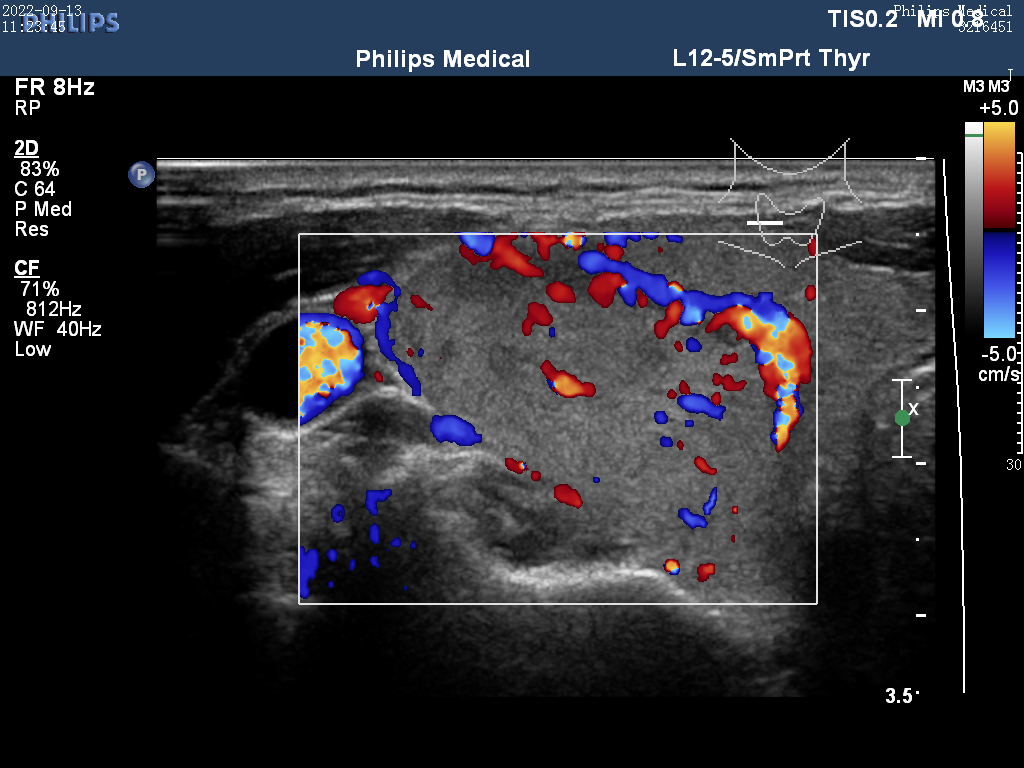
Thyroid and neck sonography.
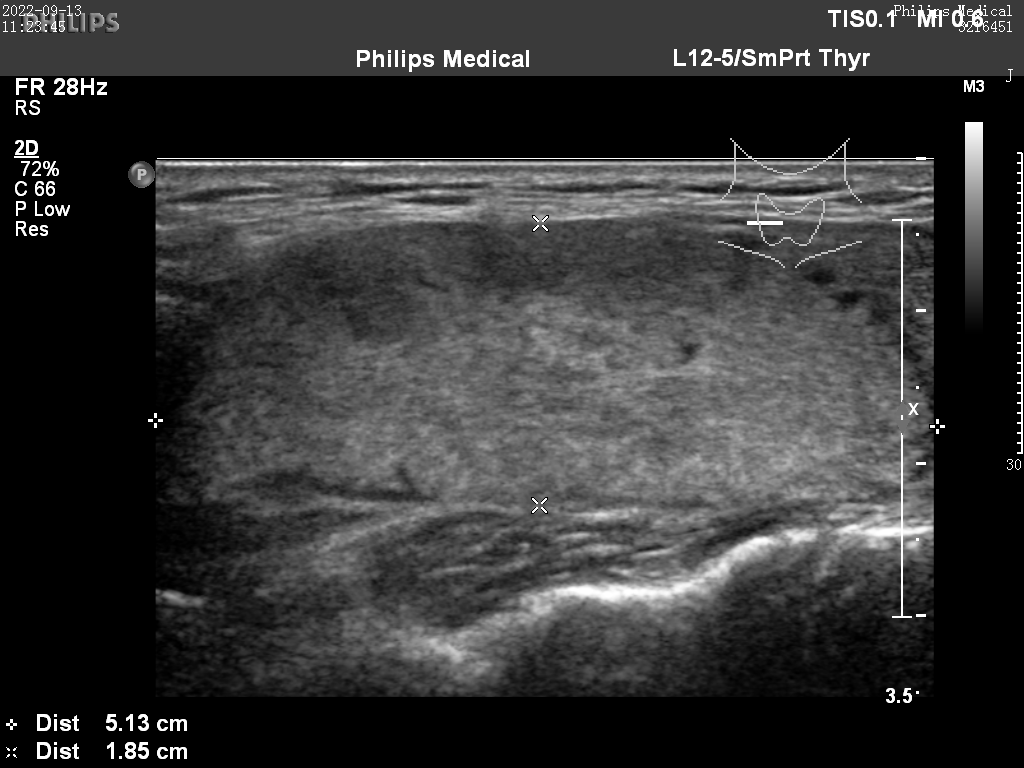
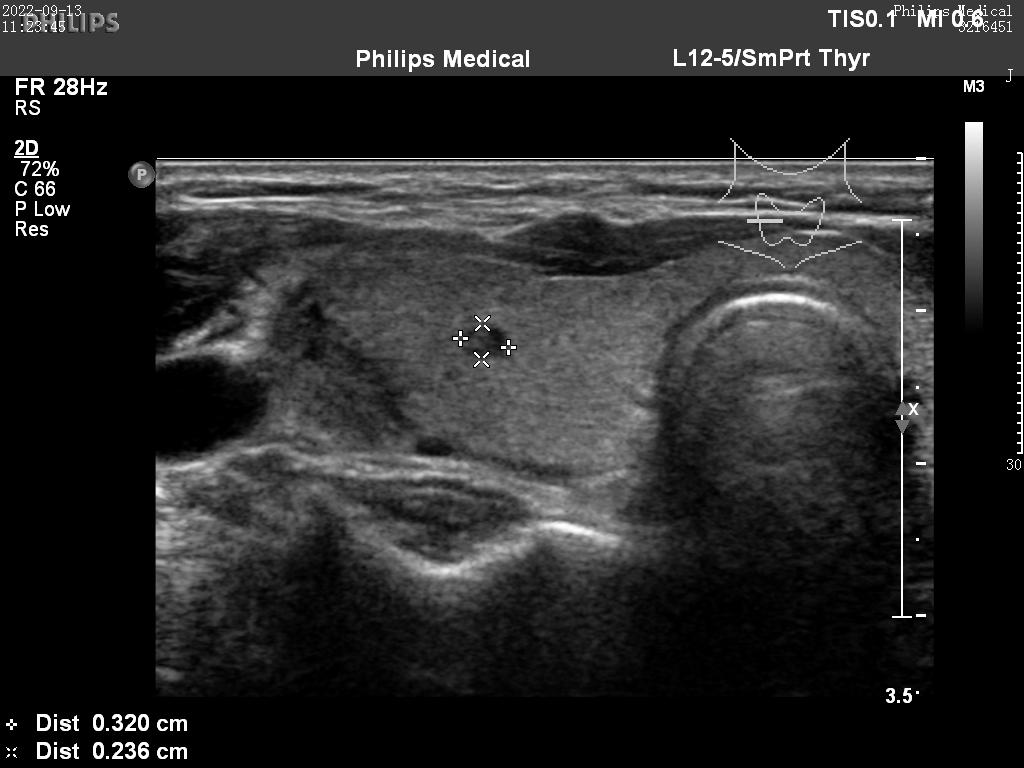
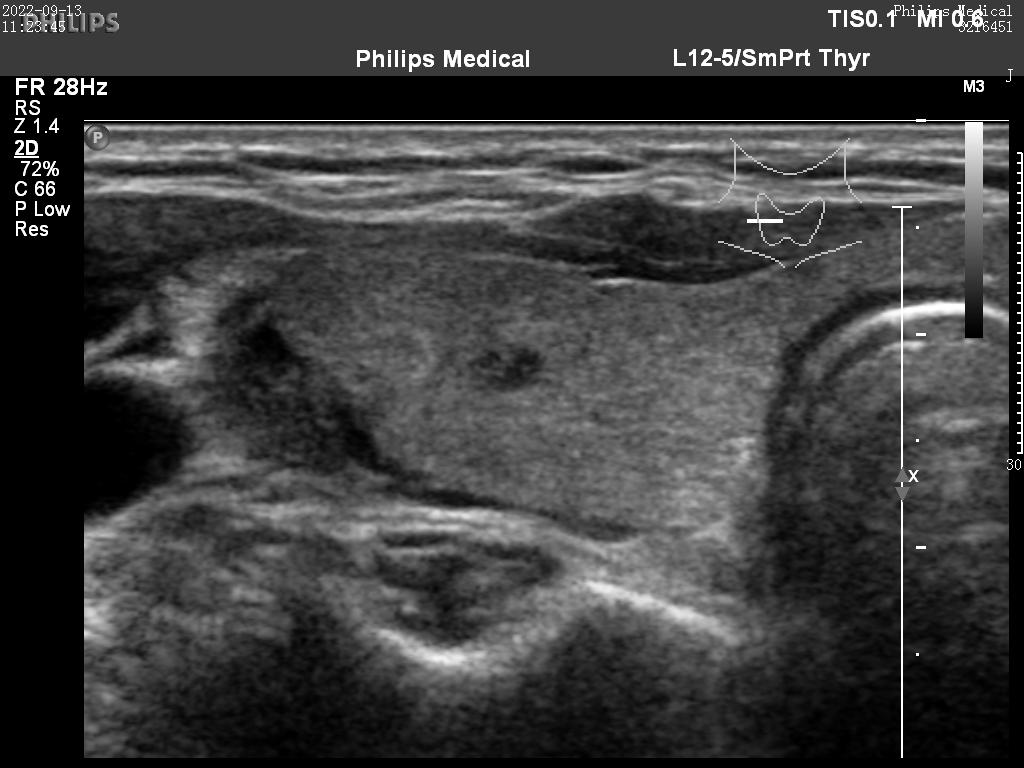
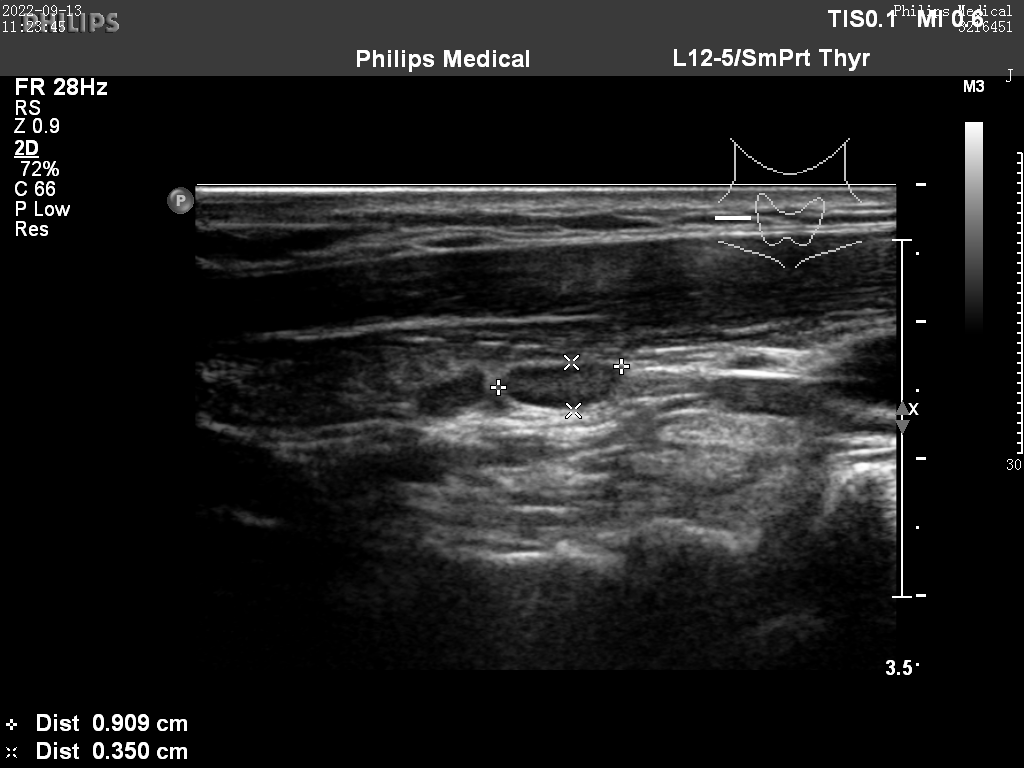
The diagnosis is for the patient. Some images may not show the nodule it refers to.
{"images": [{"image": 1, "mode": "colour Doppler", "plane": "transverse", "calipers": false}, {"image": 2, "mode": "B-mode", "plane": null, "calipers": true}, {"image": 3, "mode": "B-mode", "plane": "transverse", "calipers": true}, {"image": 4, "mode": "B-mode", "plane": "transverse", "calipers": false}, {"image": 5, "mode": "B-mode", "plane": null, "calipers": true}], "surgical_pathology": "benign"}